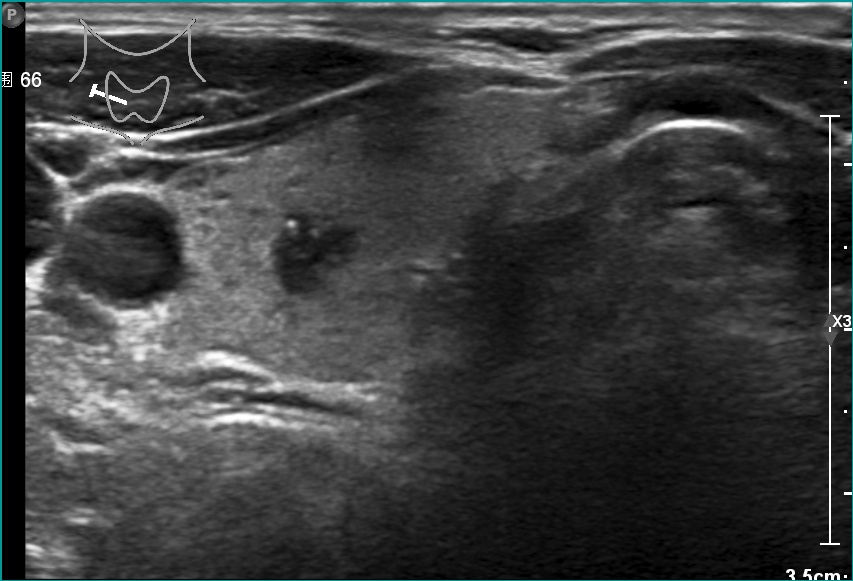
Ultrasound of the thyroid and neck.
Image 1: Grey-scale, transverse.
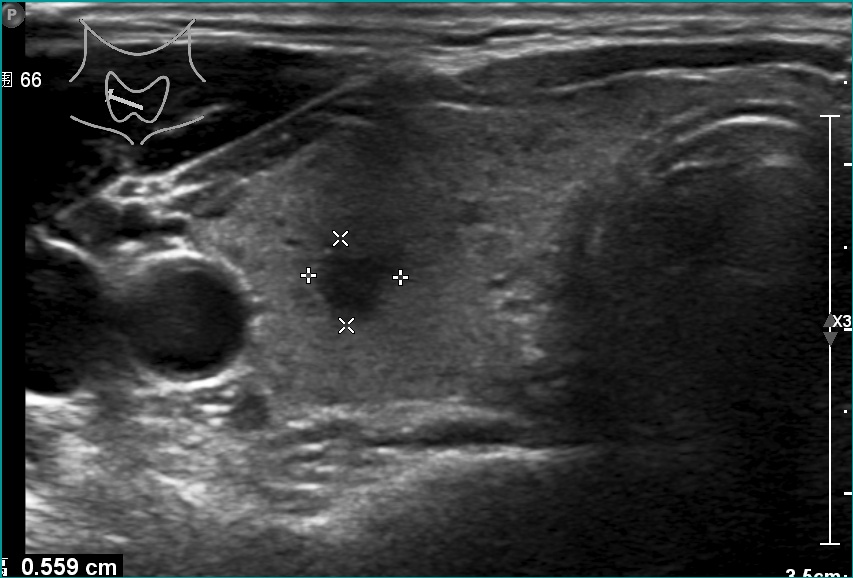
Image 2: Grey-scale, transverse, calipers placed.
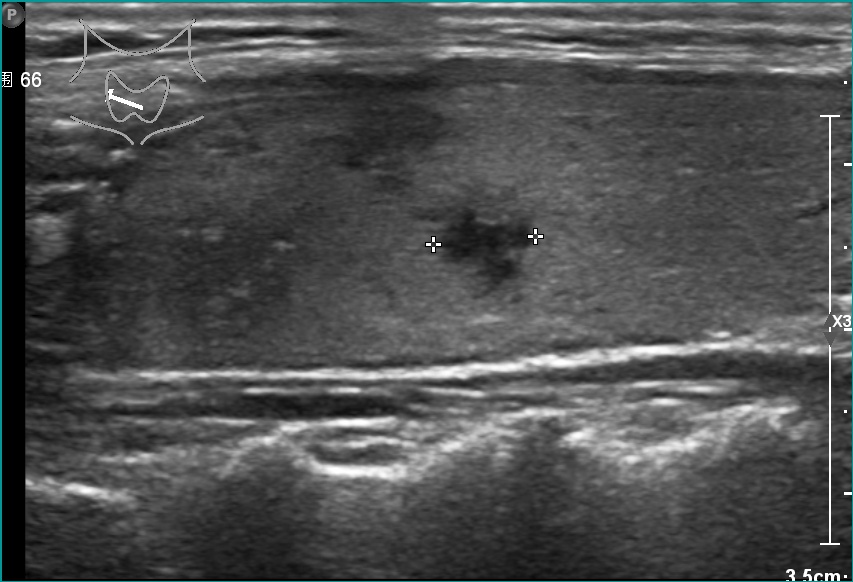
Image 3: Grey-scale, calipers placed.
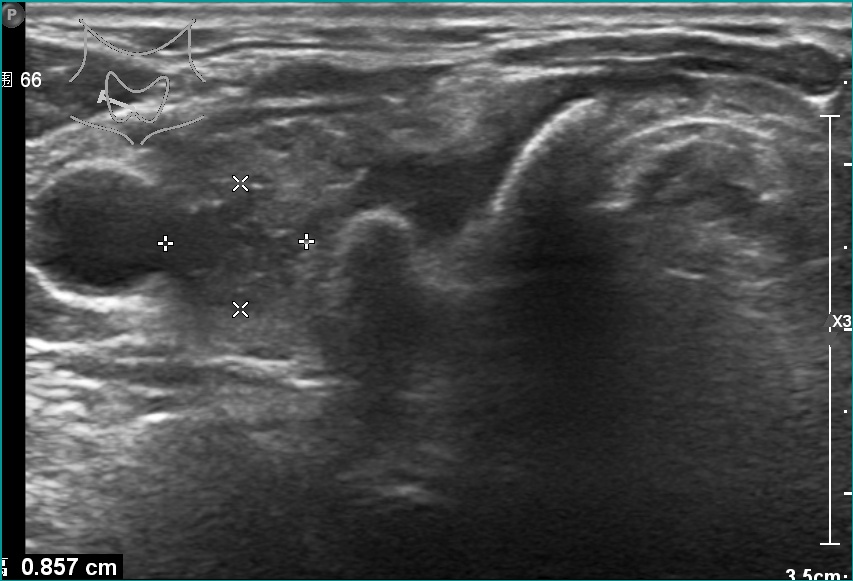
Image 4: Grey-scale, transverse, calipers placed.
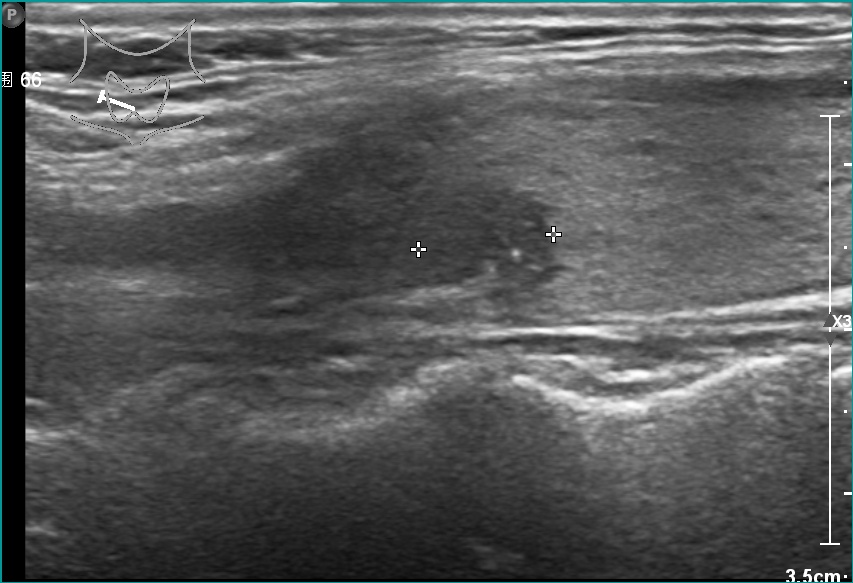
Image 5: Grey-scale, calipers placed.
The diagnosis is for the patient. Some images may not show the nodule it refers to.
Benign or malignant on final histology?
Pathology after thyroid surgery: malignant.